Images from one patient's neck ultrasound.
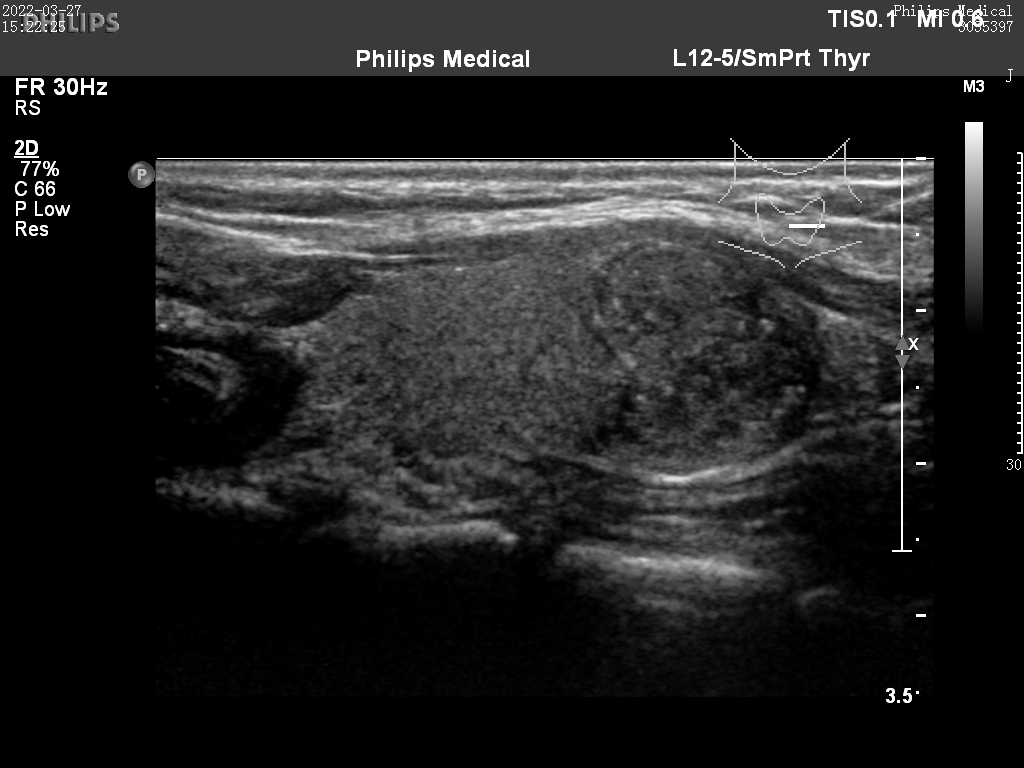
Image 1: B-mode.
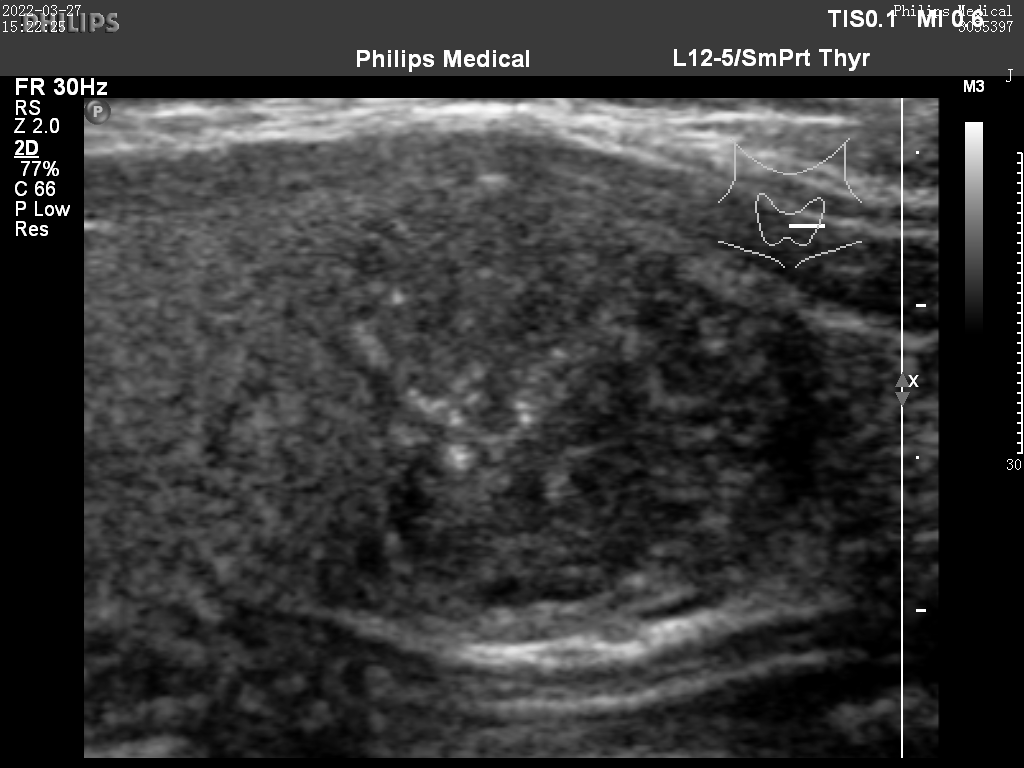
Image 2: B-mode.
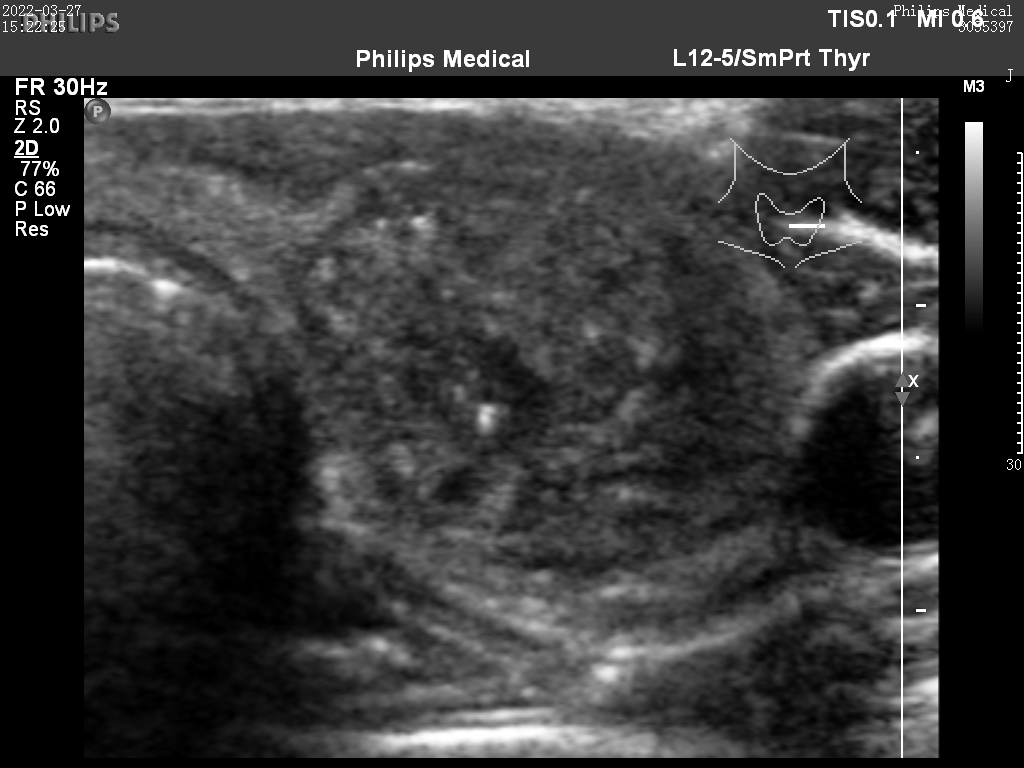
Image 3: B-mode, transverse.
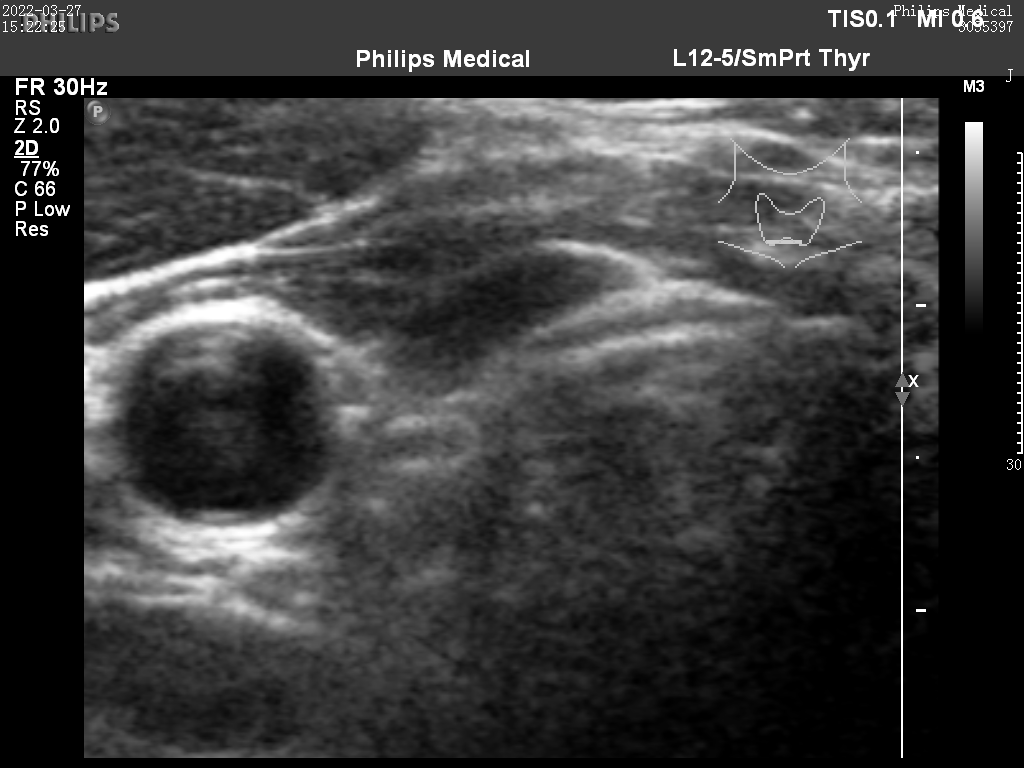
Image 4: B-mode.
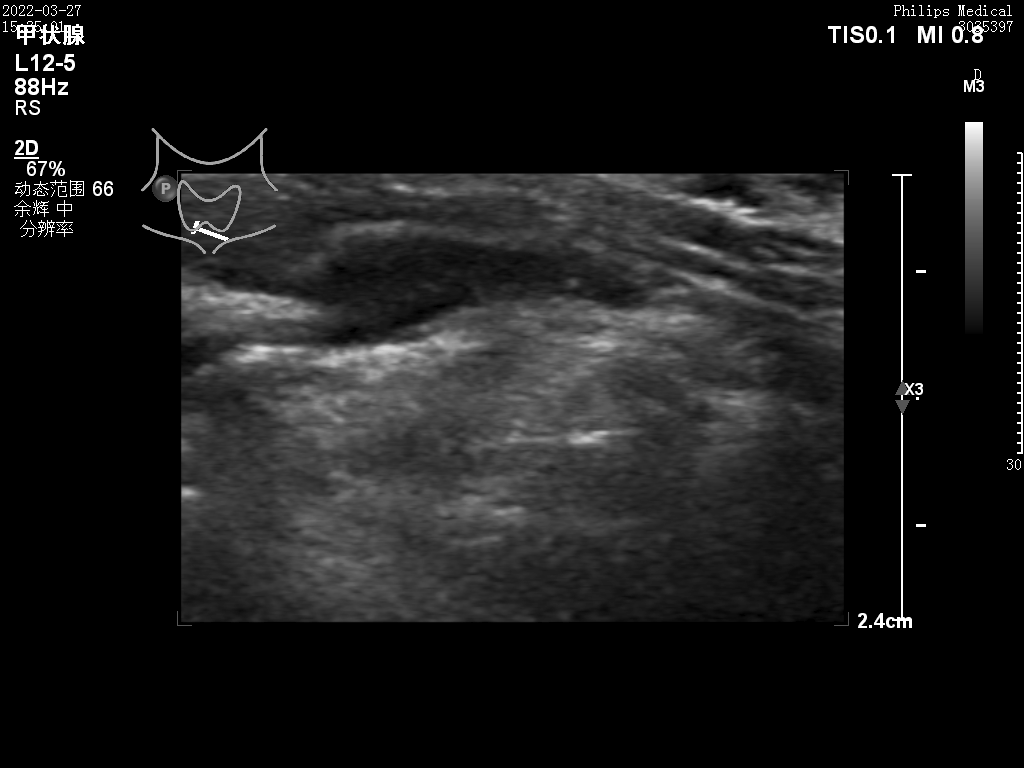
Image 5: B-mode.
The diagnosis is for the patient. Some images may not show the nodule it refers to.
Histology (surgical specimen): malignant.